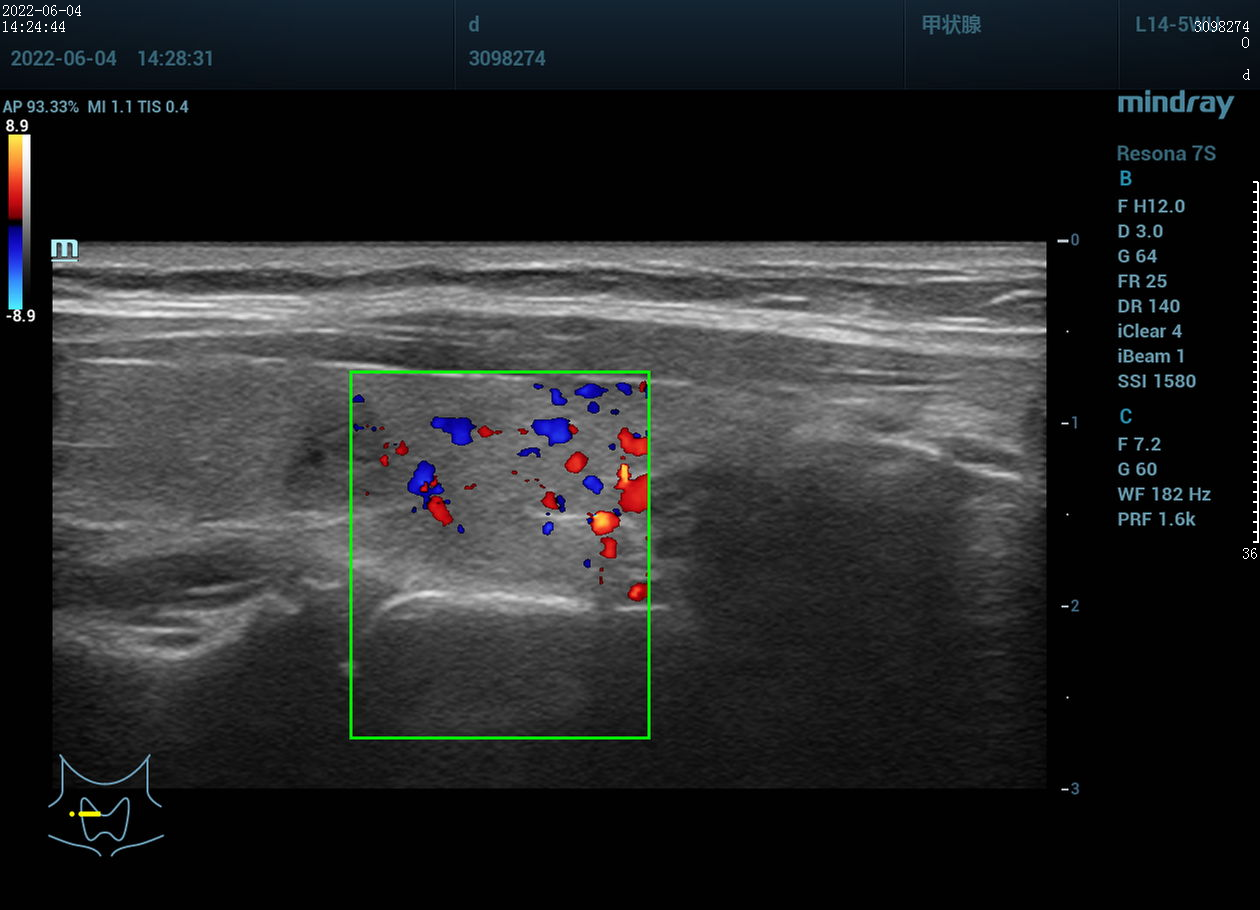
Thyroid sonography.
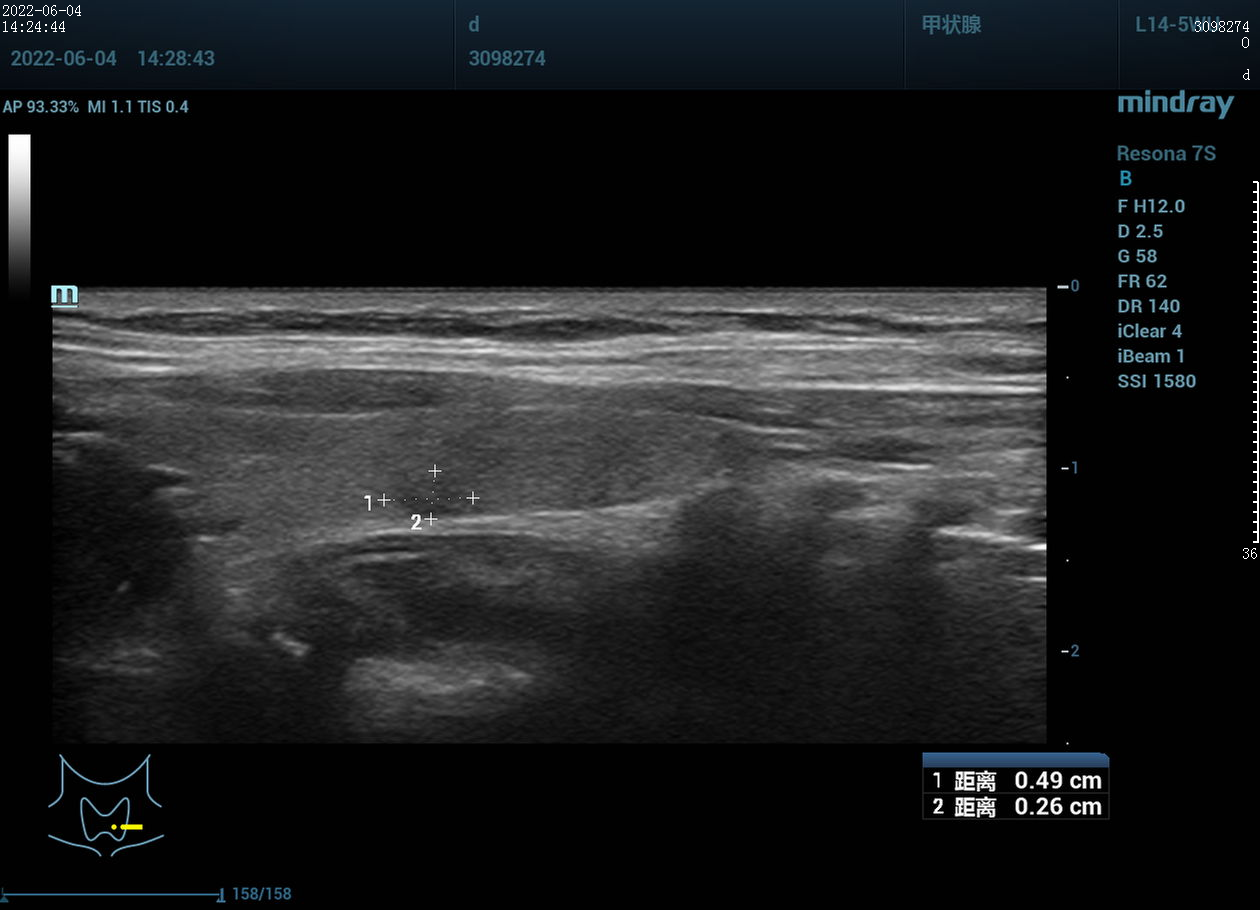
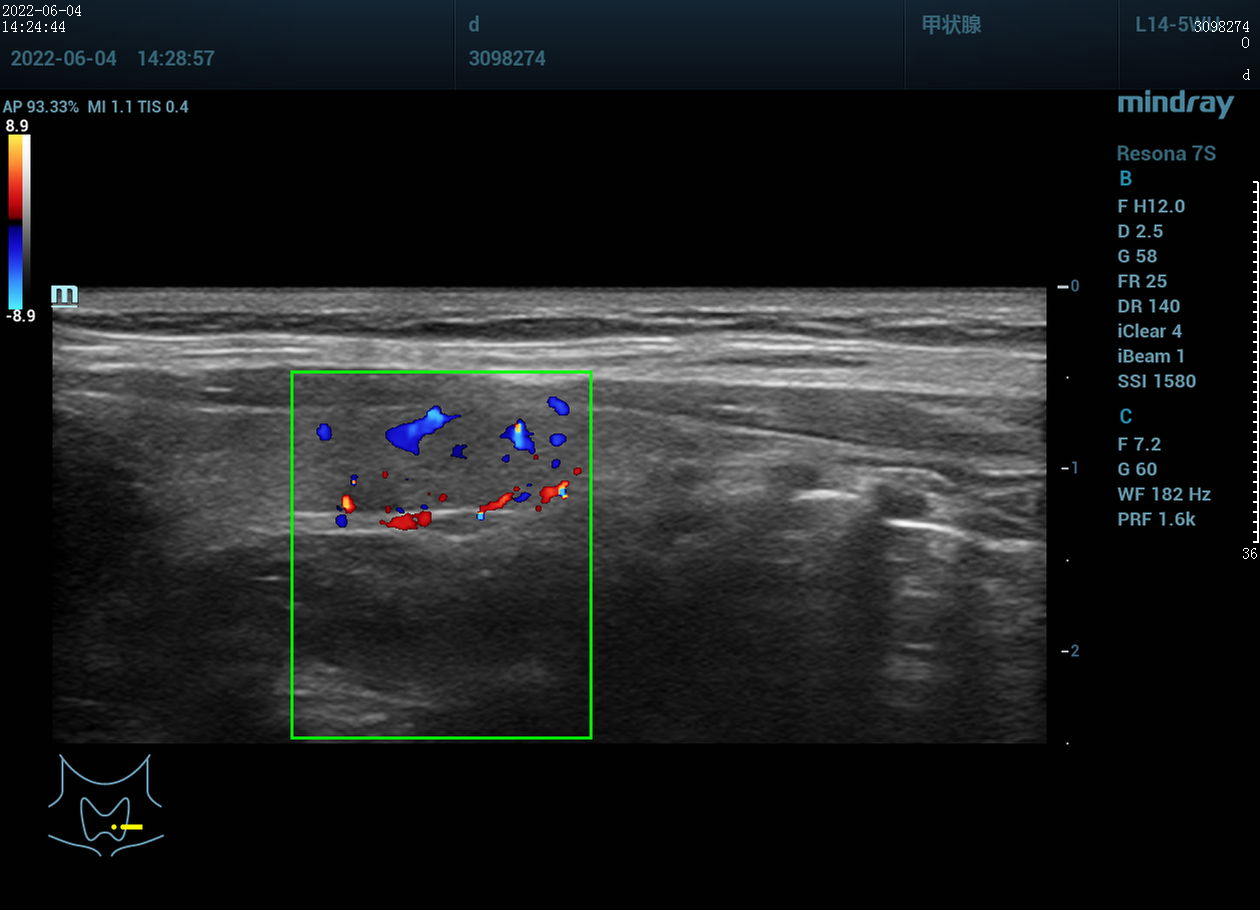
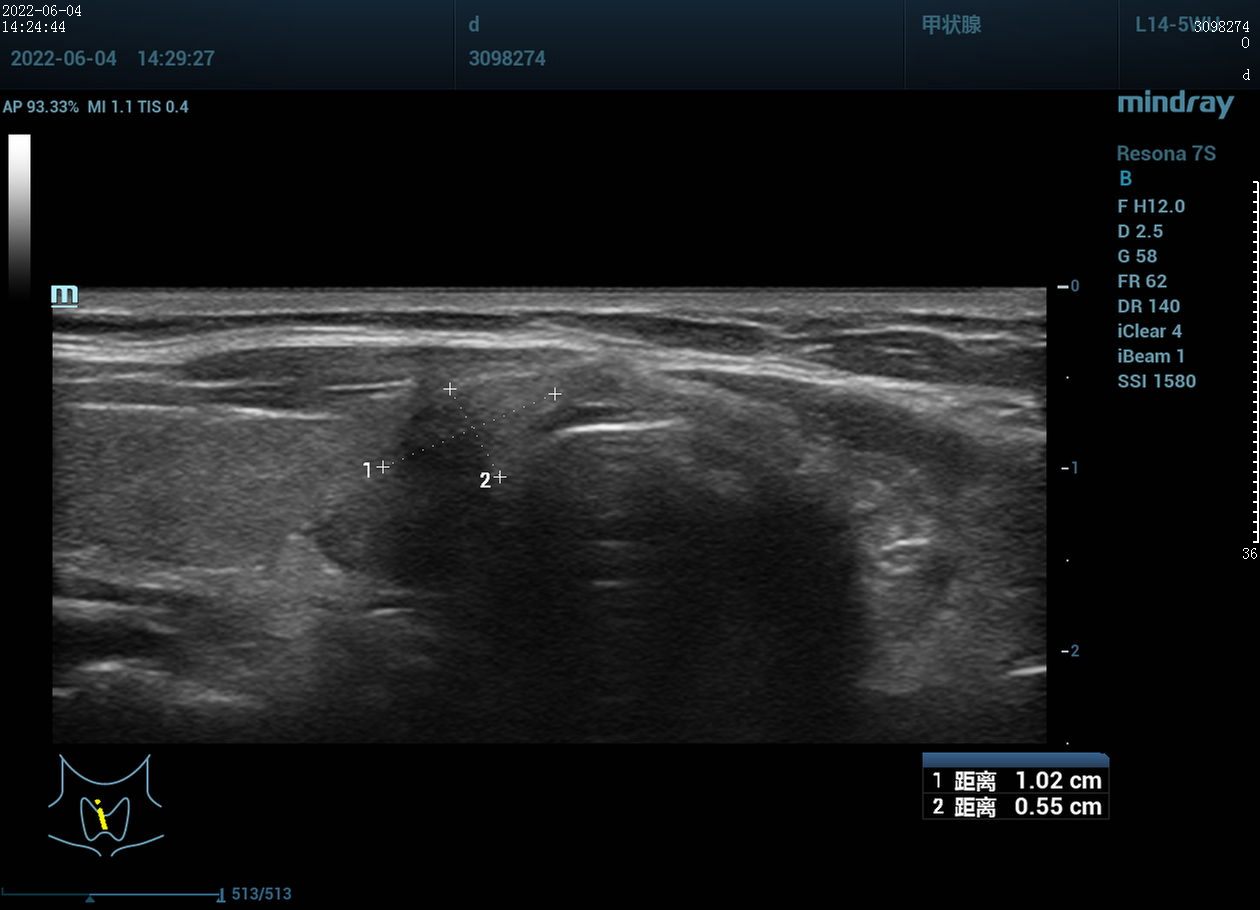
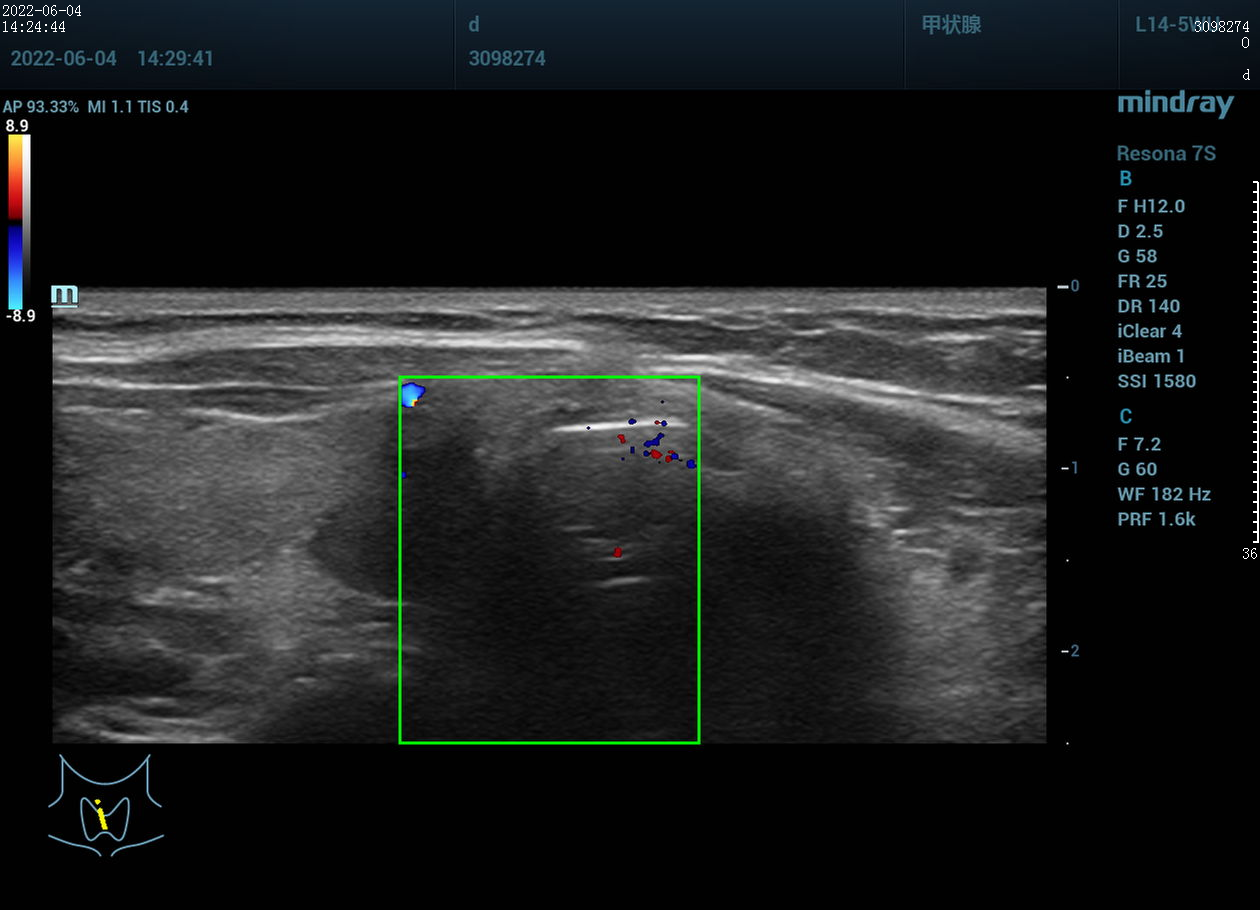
B-mode: images 2 and 4. Colour Doppler: images 1, 3 and 5. Transverse: images 1 and 3. Longitudinal: images 4 and 5. Calipers on images 2 and 4.
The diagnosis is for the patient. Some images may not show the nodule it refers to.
Pathology after thyroid surgery: malignant.